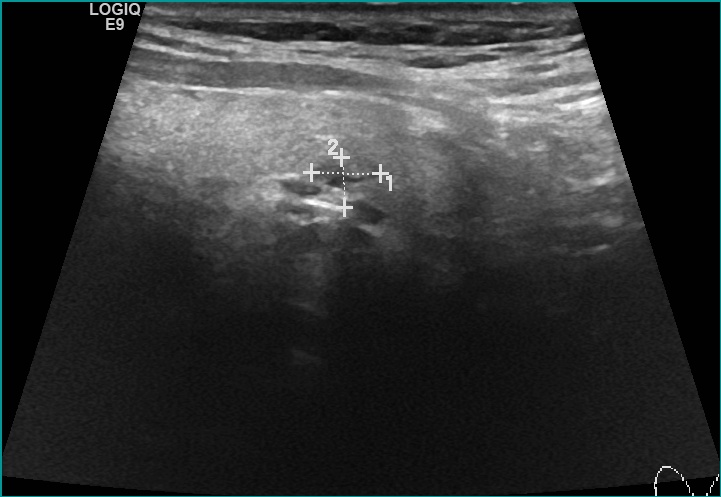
Ultrasound of the thyroid gland.
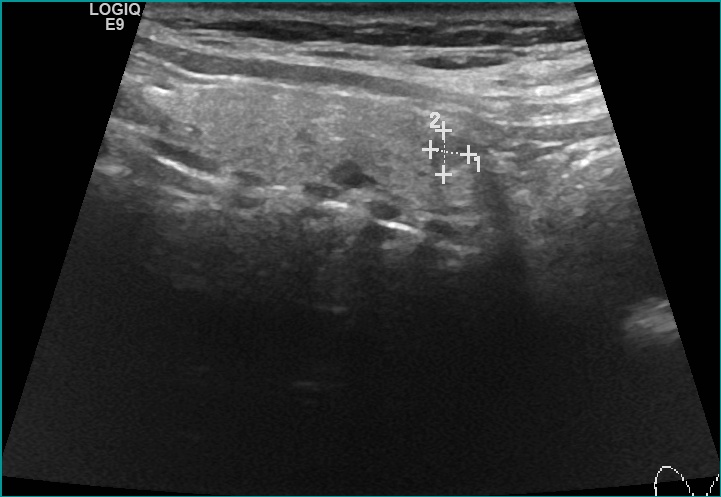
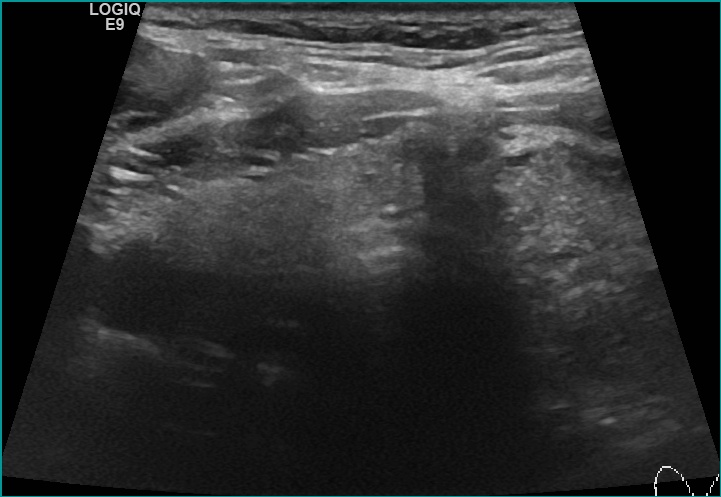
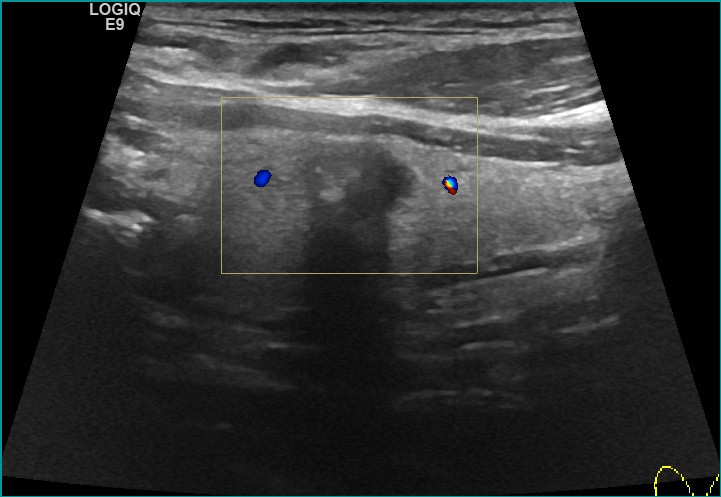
B-mode: images 1, 2 and 3. Doppler mode: image 4. Calipers on images 1 and 2.
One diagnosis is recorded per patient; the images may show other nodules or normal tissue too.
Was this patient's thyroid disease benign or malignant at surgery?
Malignant.